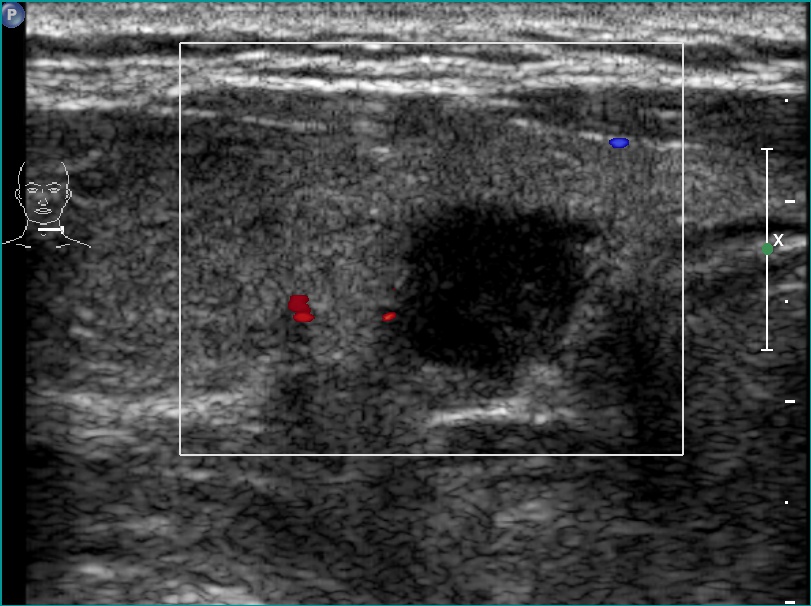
Neck ultrasound for thyroid disease.
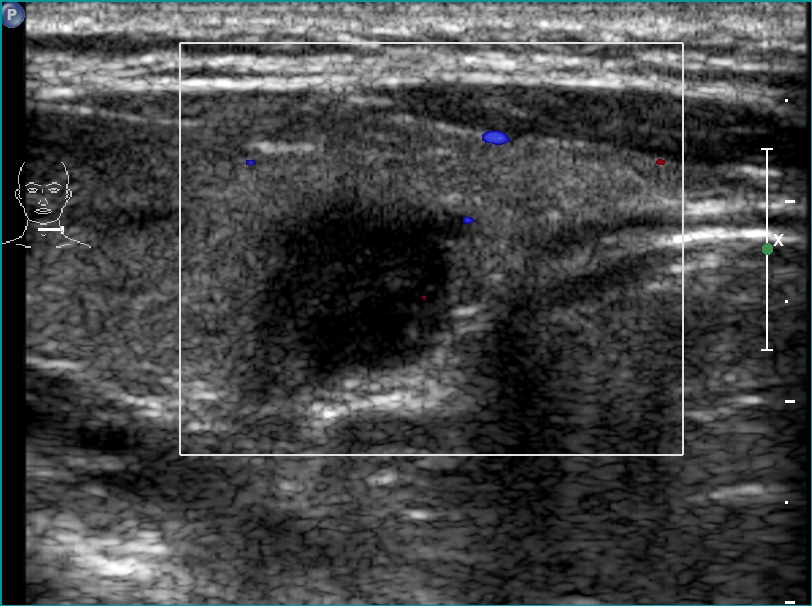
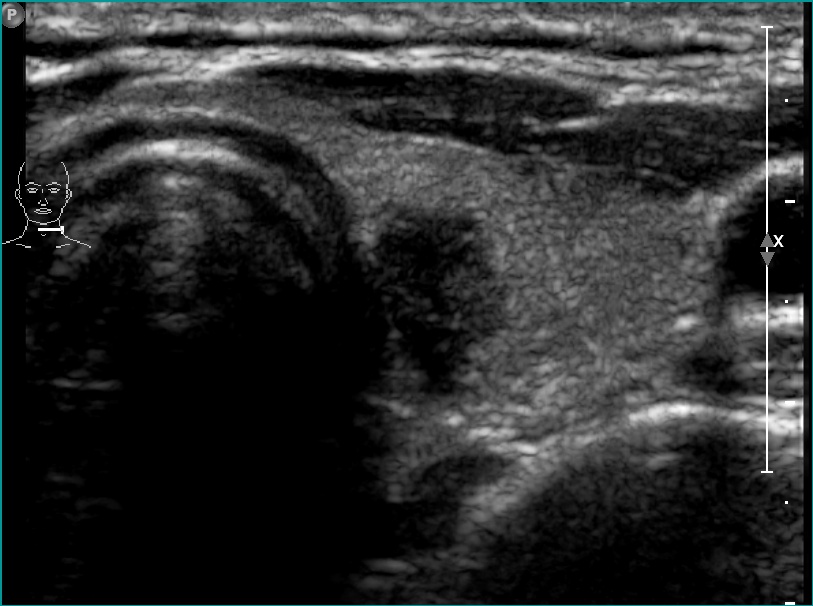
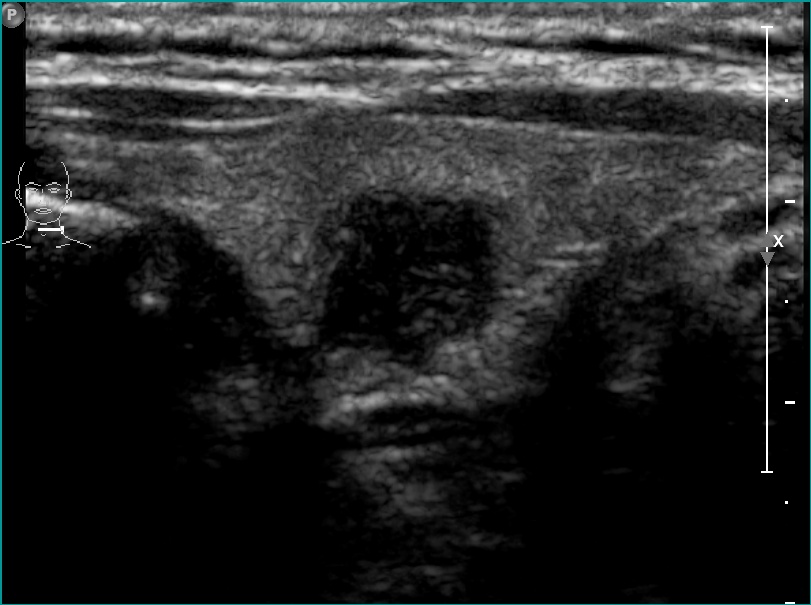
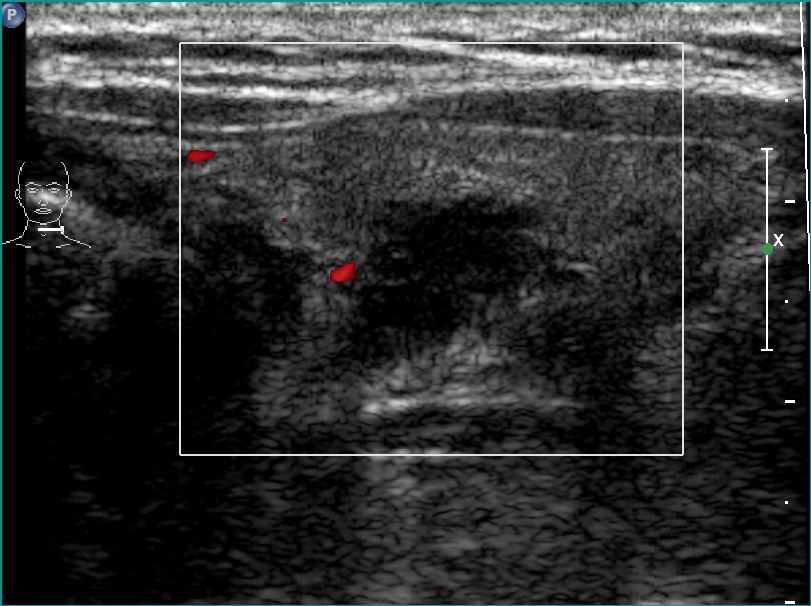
Grey-scale: images 3 and 4. Doppler: images 1, 2 and 5. Transverse: all images. No calipers are shown.
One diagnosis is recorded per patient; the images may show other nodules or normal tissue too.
The patient had thyroid surgery, and histology showed a malignant tumour.